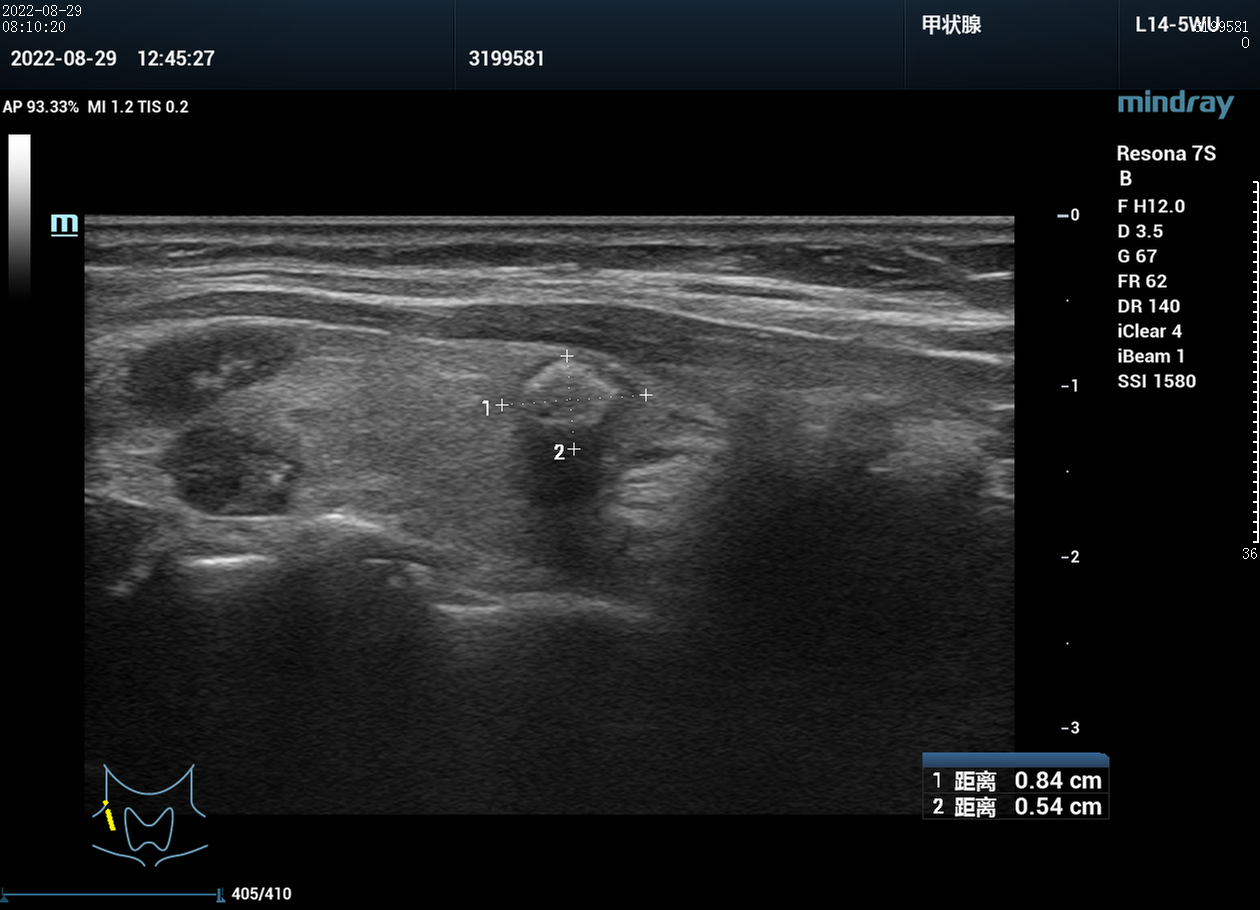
Thyroid sonography.
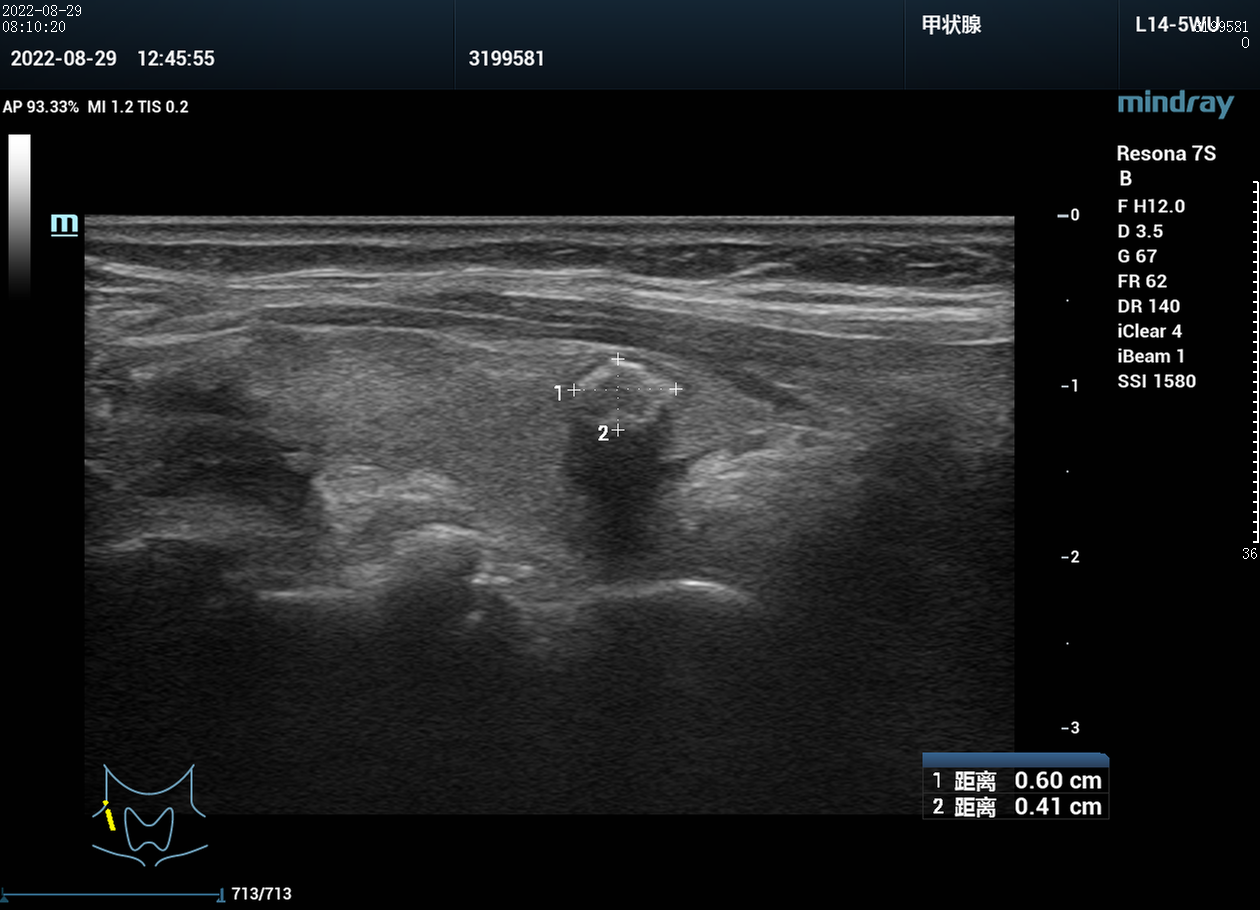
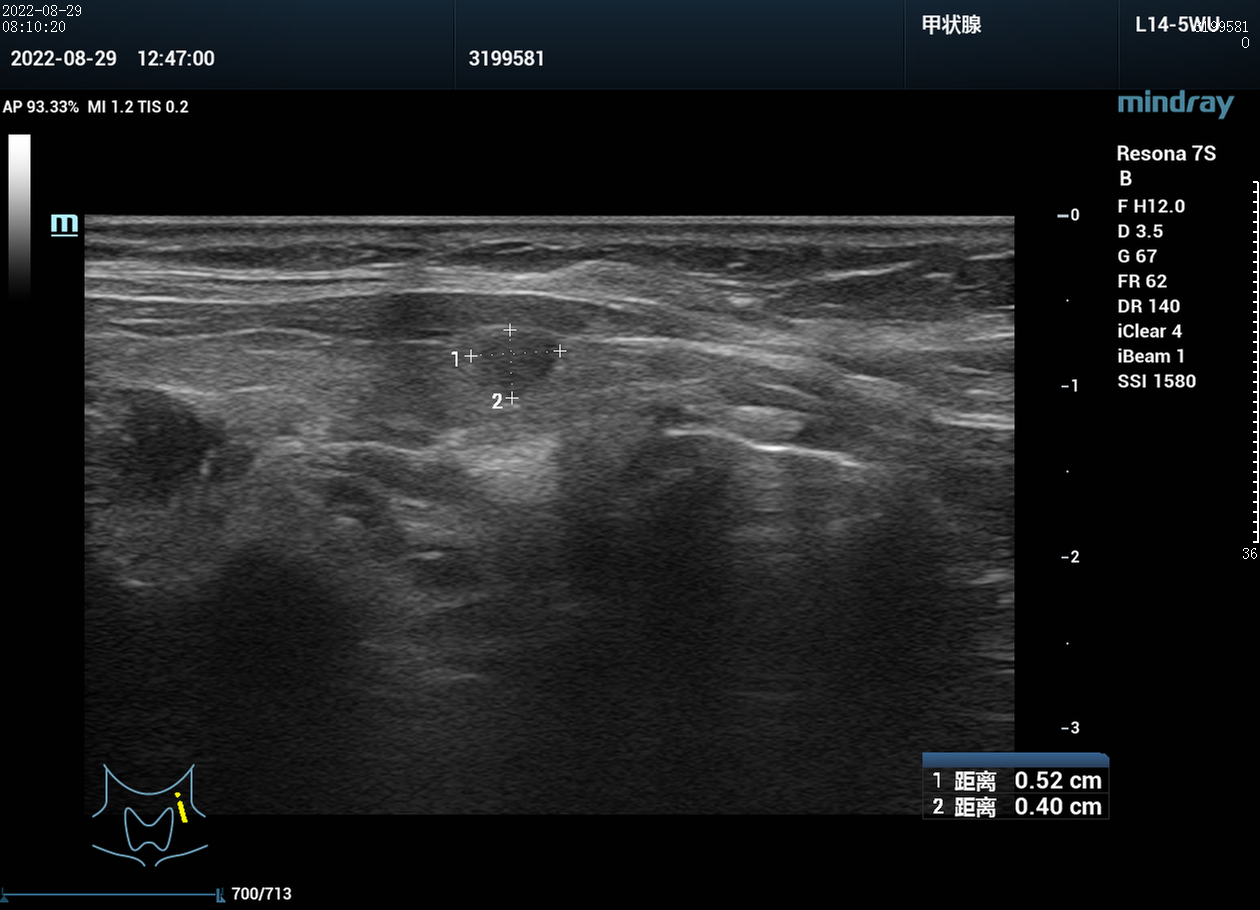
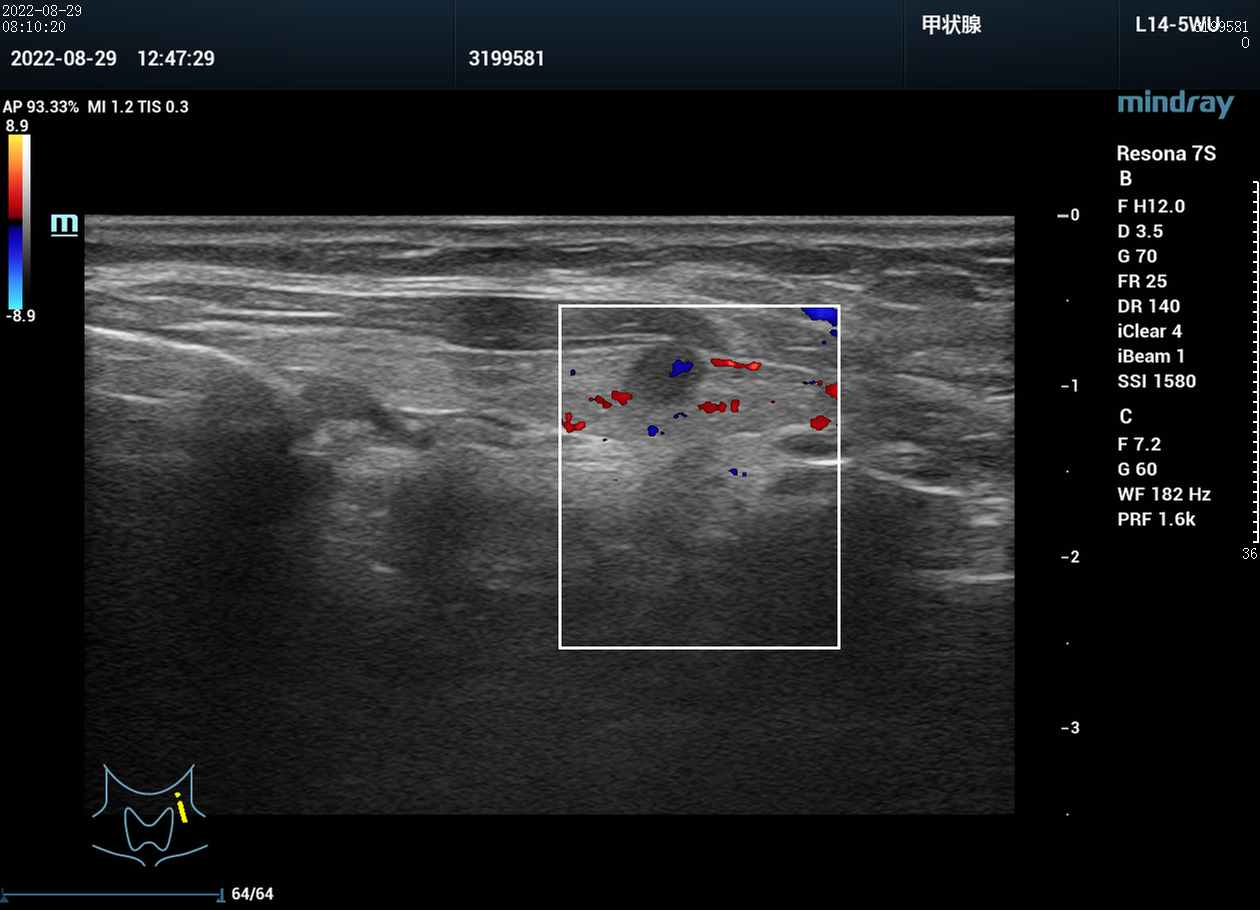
B-mode: images 1, 2 and 3. Colour Doppler: image 4. Calipers are placed on images 1, 2 and 3.
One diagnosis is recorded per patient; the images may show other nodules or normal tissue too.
Surgical histology: malignant.